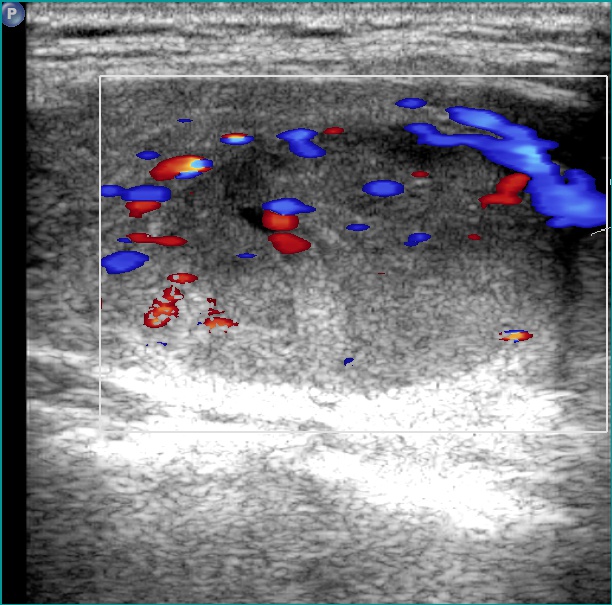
Thyroid sonography.
Image 1: Colour Doppler.
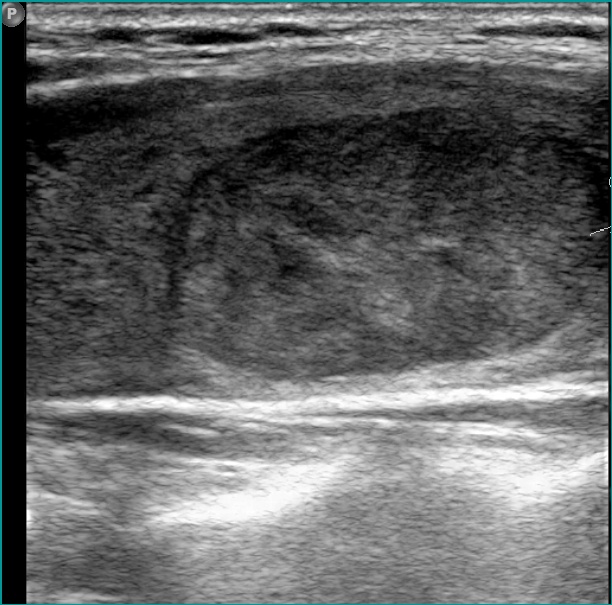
Image 2: B-mode, longitudinal.
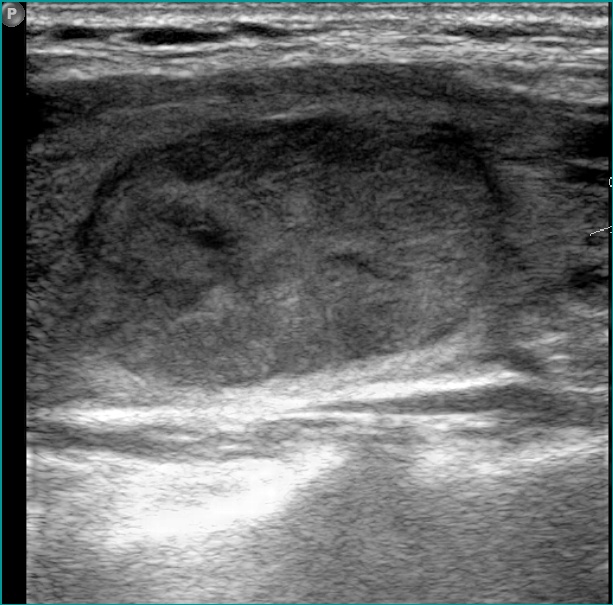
Image 3: B-mode.
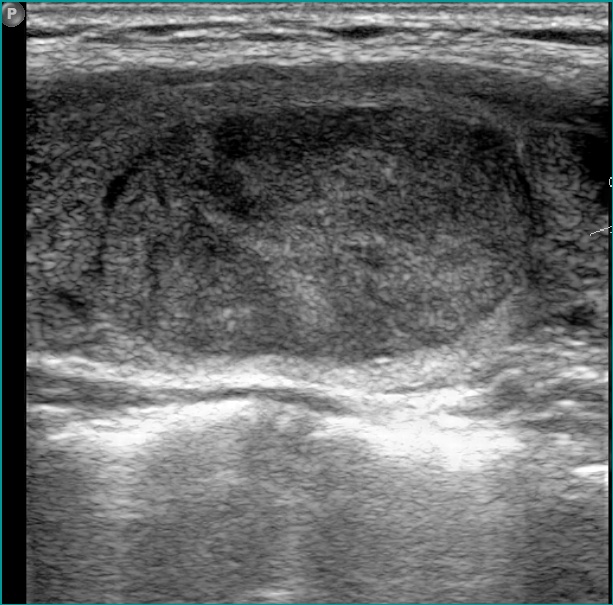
Image 4: B-mode.
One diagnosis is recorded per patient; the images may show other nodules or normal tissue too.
Postoperative pathology: benign.